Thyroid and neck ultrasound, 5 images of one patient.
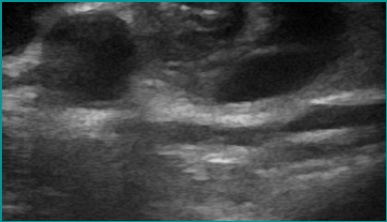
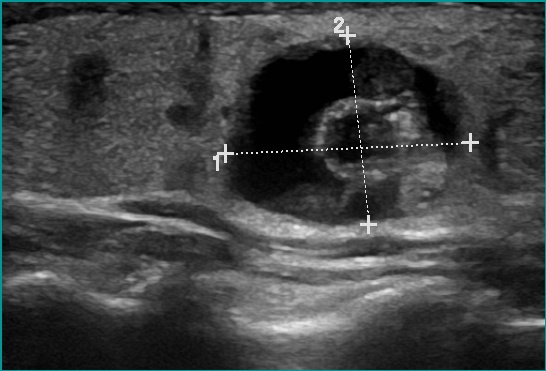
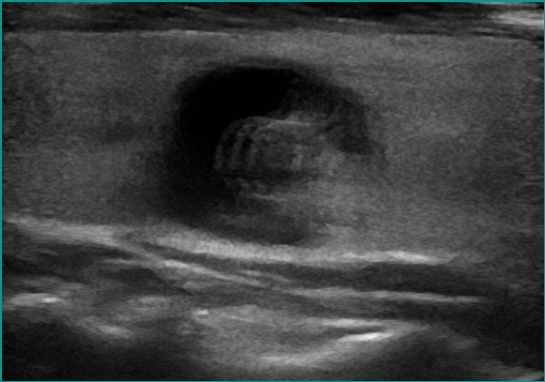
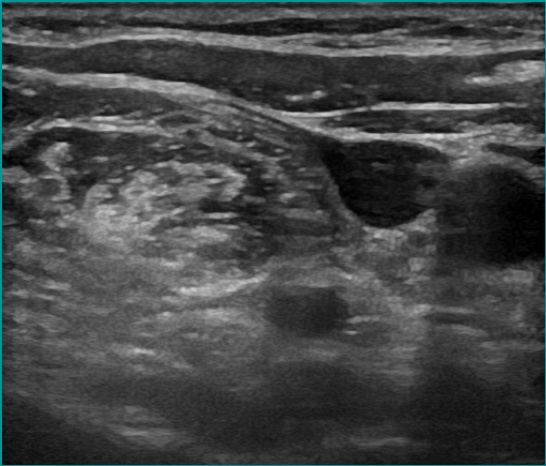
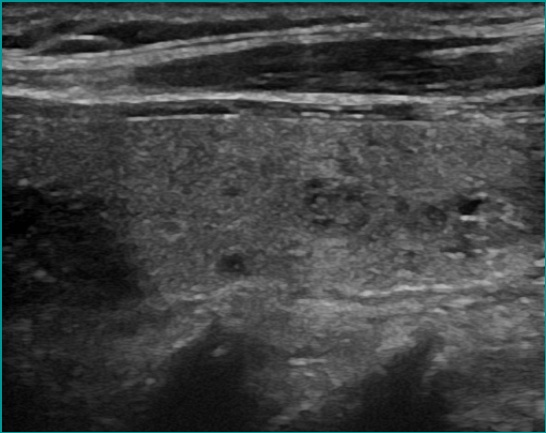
Grey-scale: all images. Calipers are placed on image 2.
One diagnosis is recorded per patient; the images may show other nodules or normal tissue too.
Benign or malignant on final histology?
Malignant.